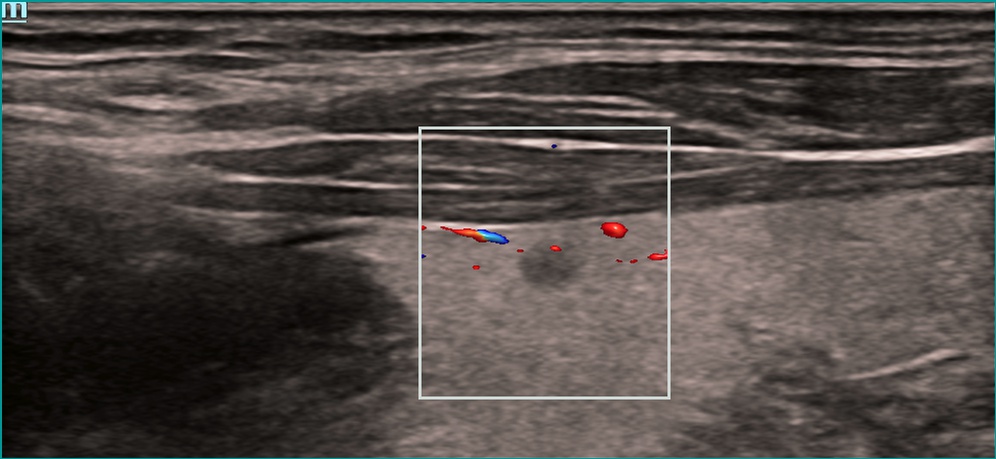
Ultrasound of the thyroid gland.
Image 1: Doppler, longitudinal.
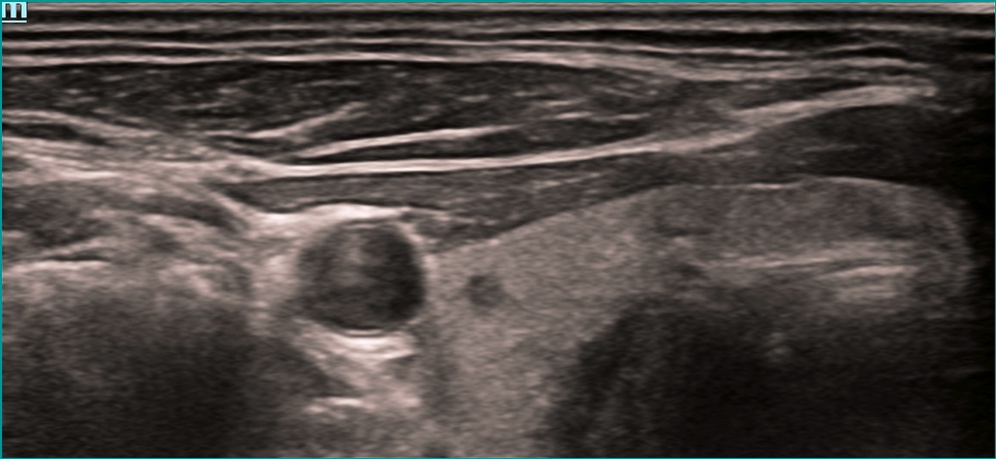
Image 2: B-mode, transverse.
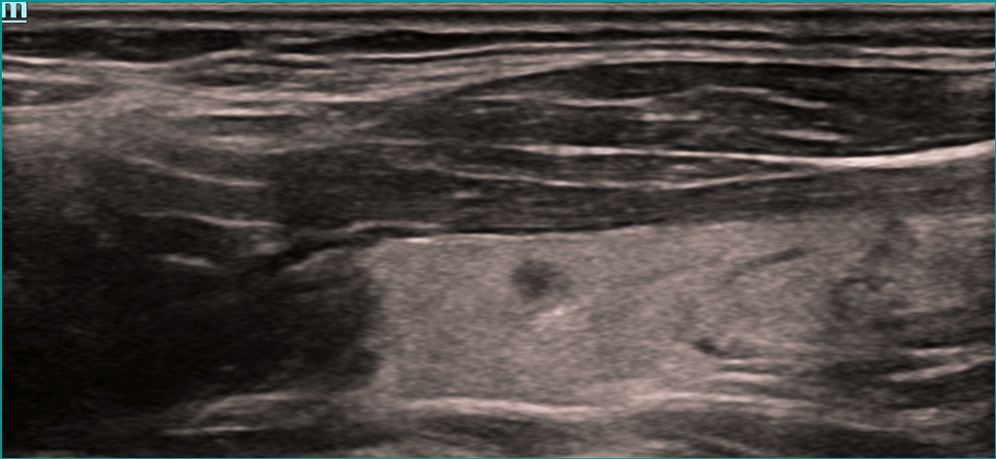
Image 3: B-mode, longitudinal.
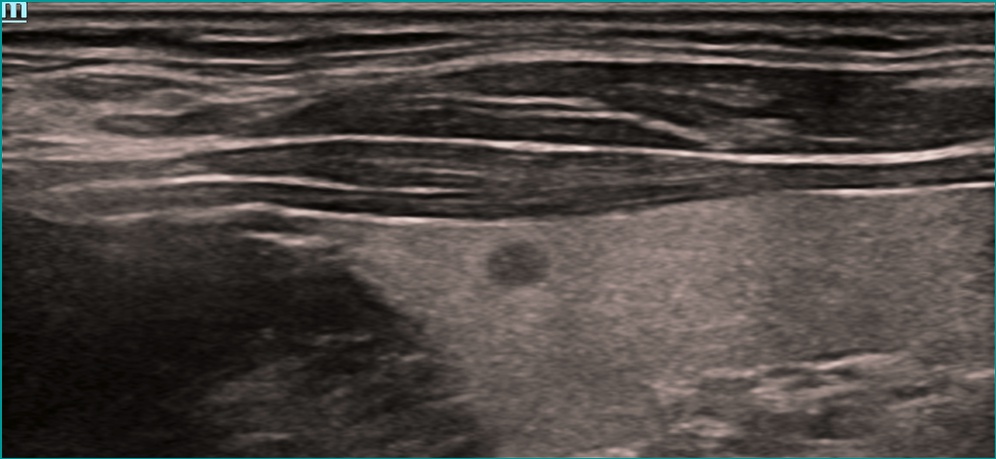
Image 4: B-mode.
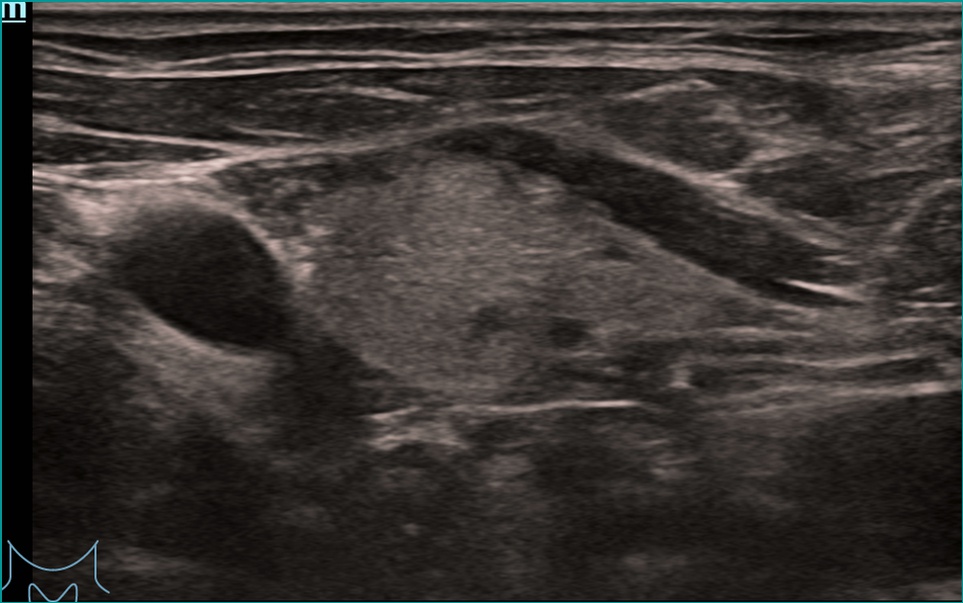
Image 5: B-mode, transverse.
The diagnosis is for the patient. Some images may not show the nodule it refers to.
Postoperative pathology: malignant.